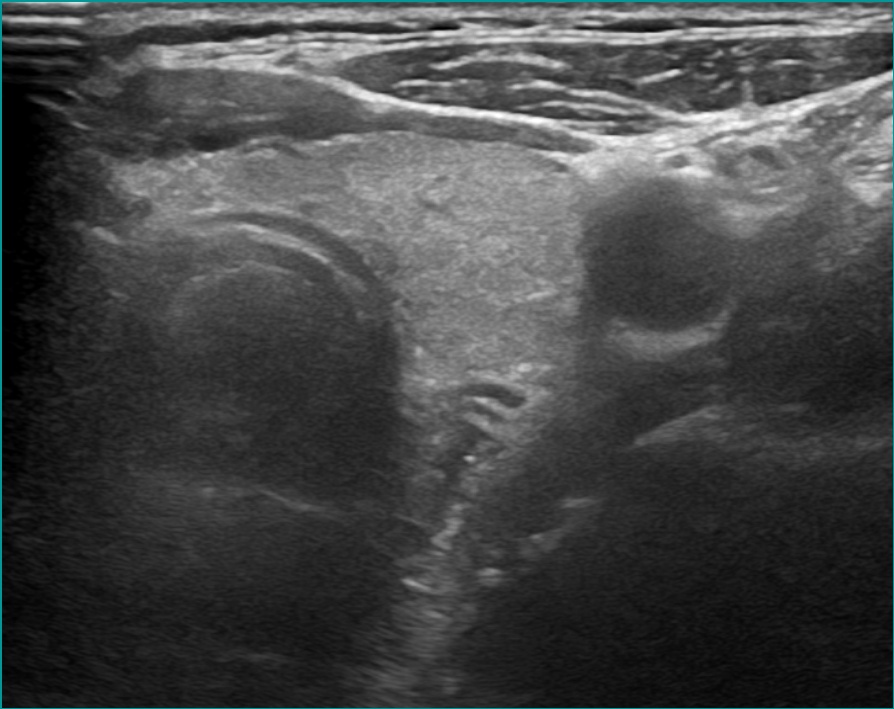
Thyroid sonography.
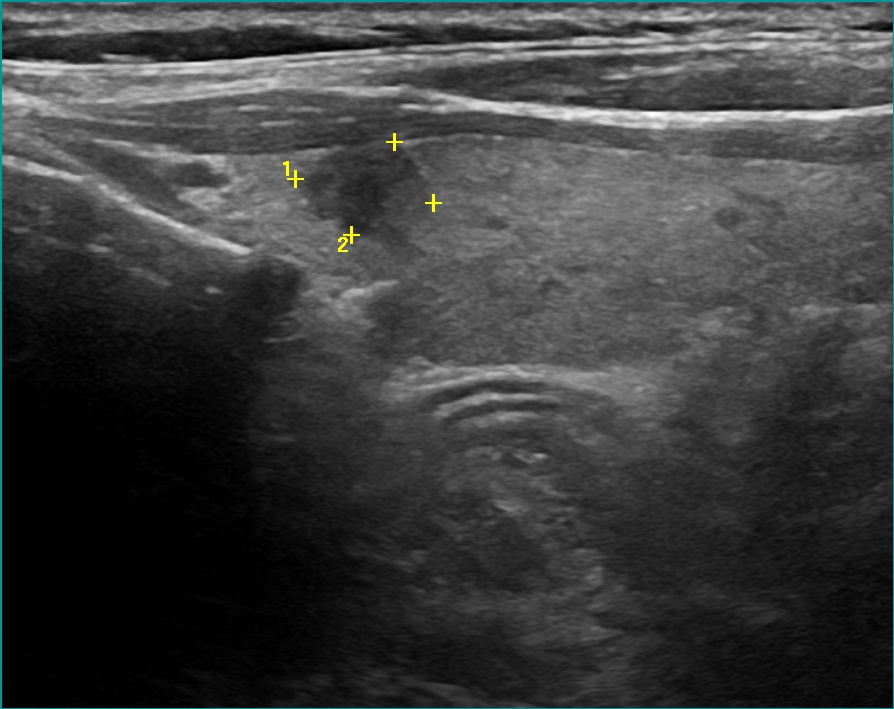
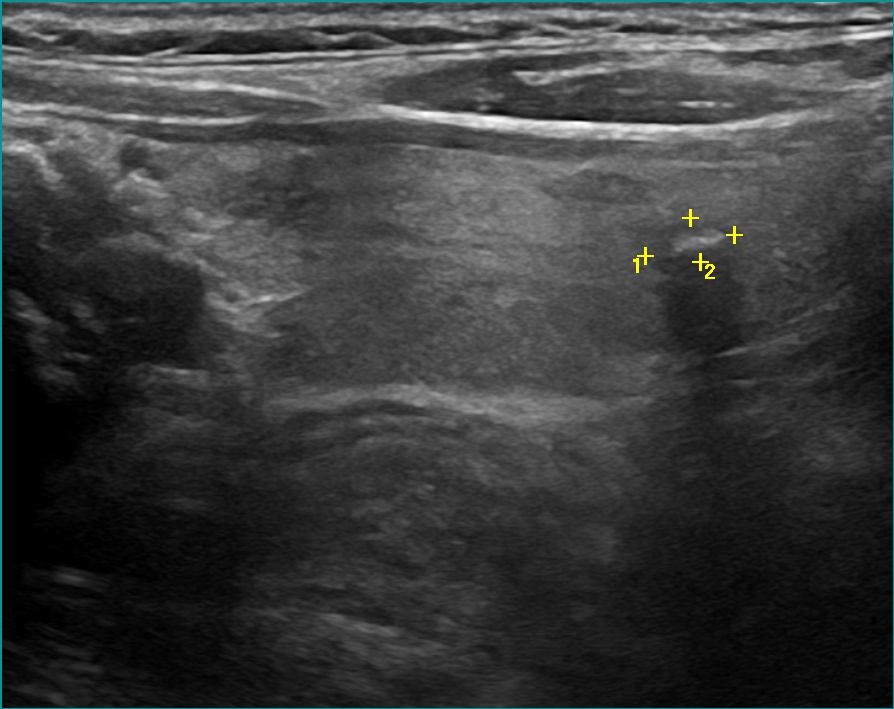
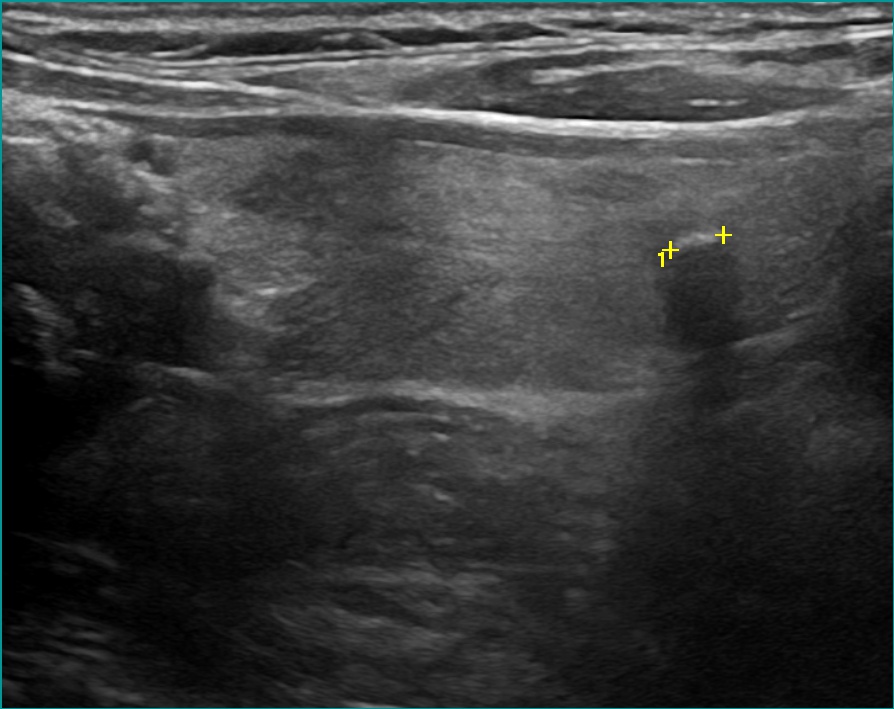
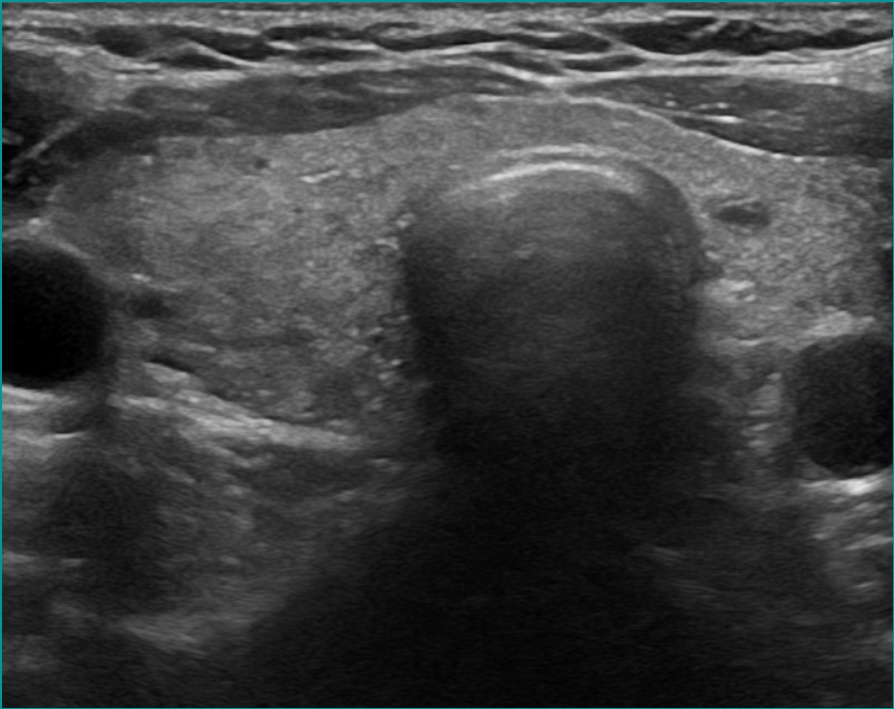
B-mode: all images. Transverse: images 1 and 5. Calipers are placed on images 2, 3 and 4.
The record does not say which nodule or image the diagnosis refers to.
Surgical histology: malignant.